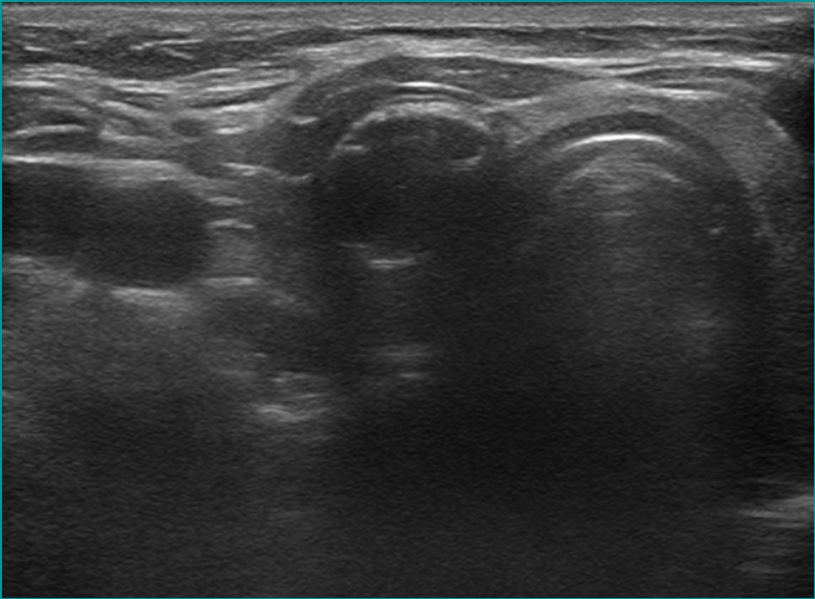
Thyroid and neck sonography.
Image 1: Grey-scale, transverse.
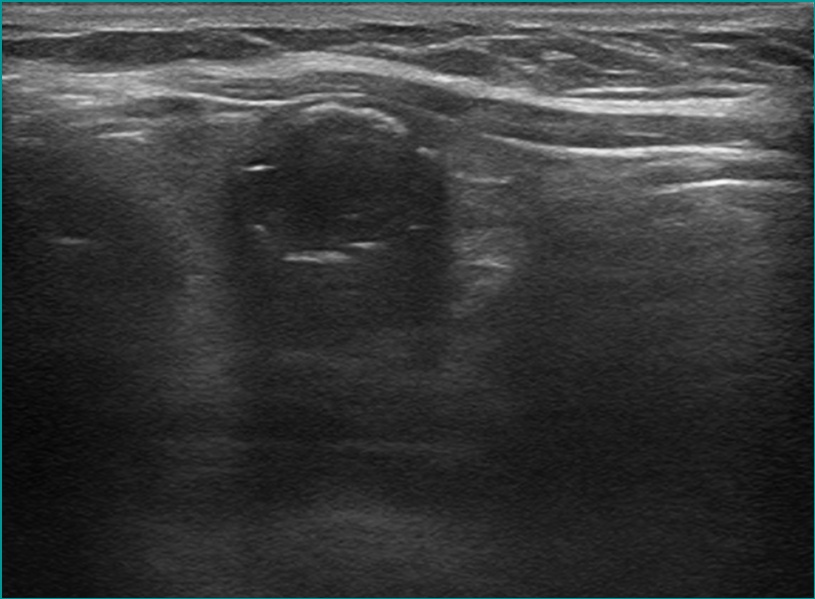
Image 2: Grey-scale.
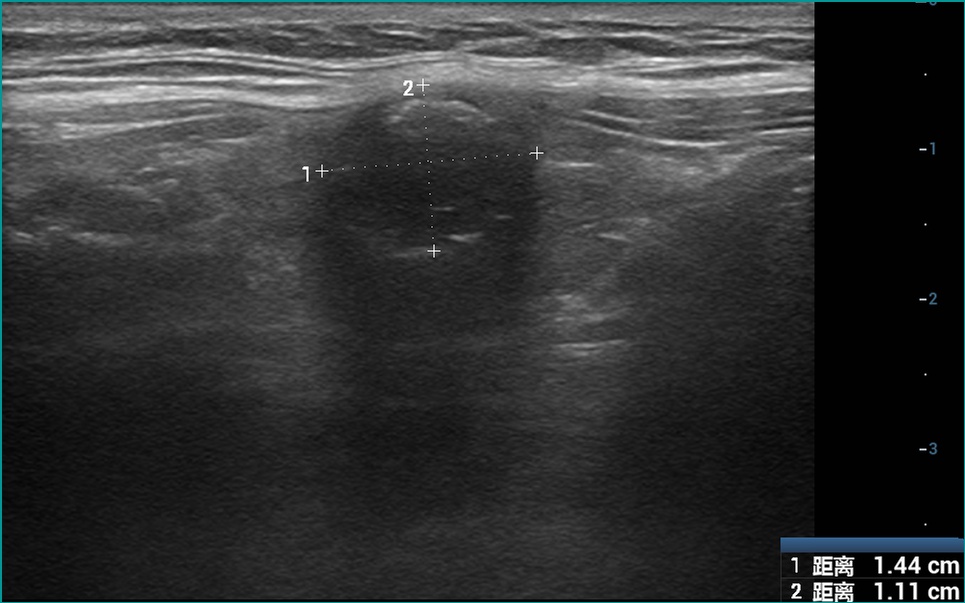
Image 3: Grey-scale, with calipers.
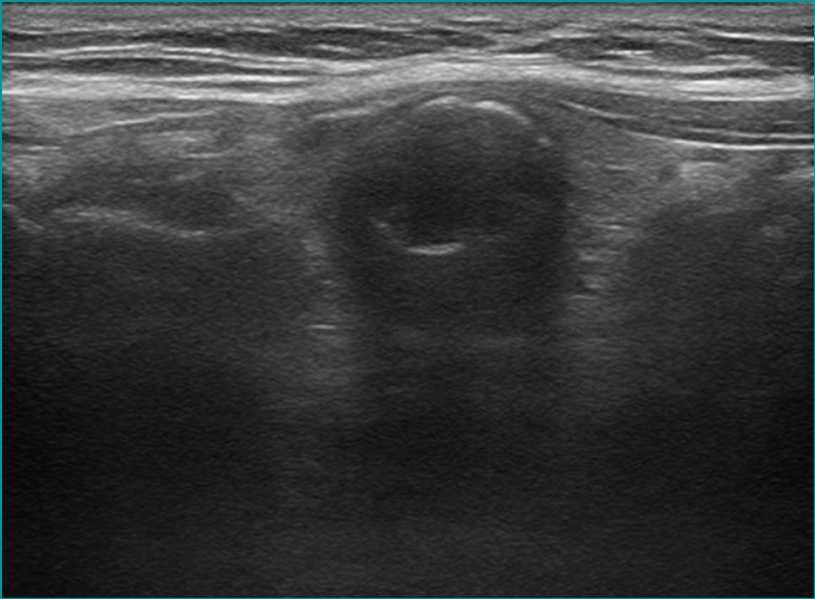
Image 4: Grey-scale.
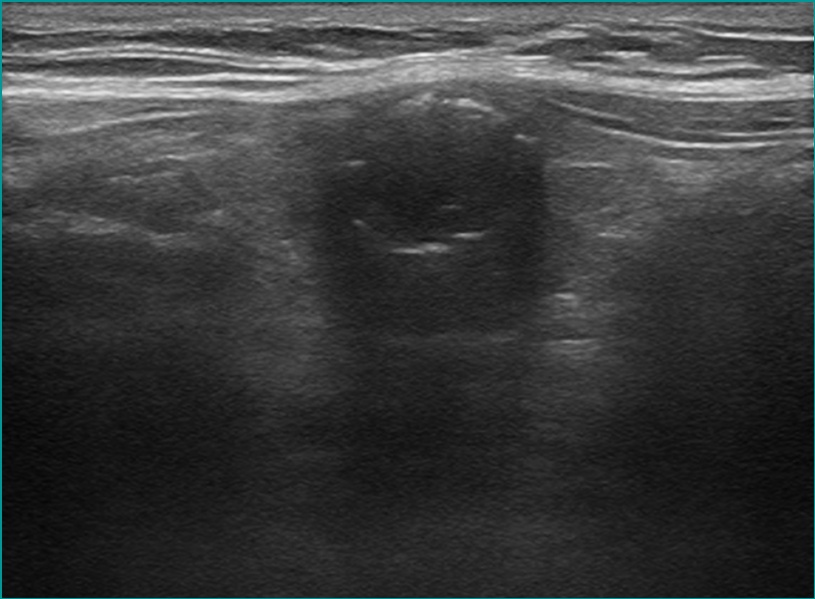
Image 5: Grey-scale.
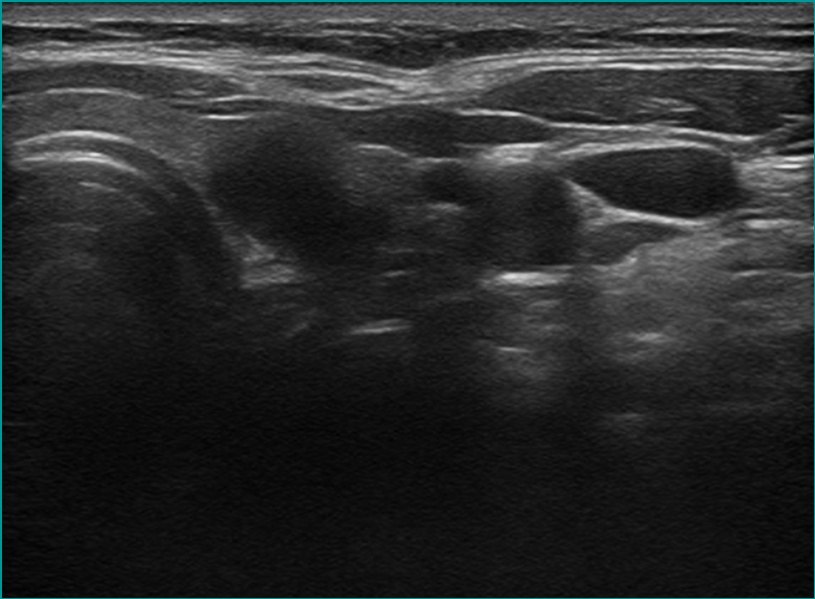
Image 6: Grey-scale.
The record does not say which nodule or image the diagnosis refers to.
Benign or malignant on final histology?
Malignant.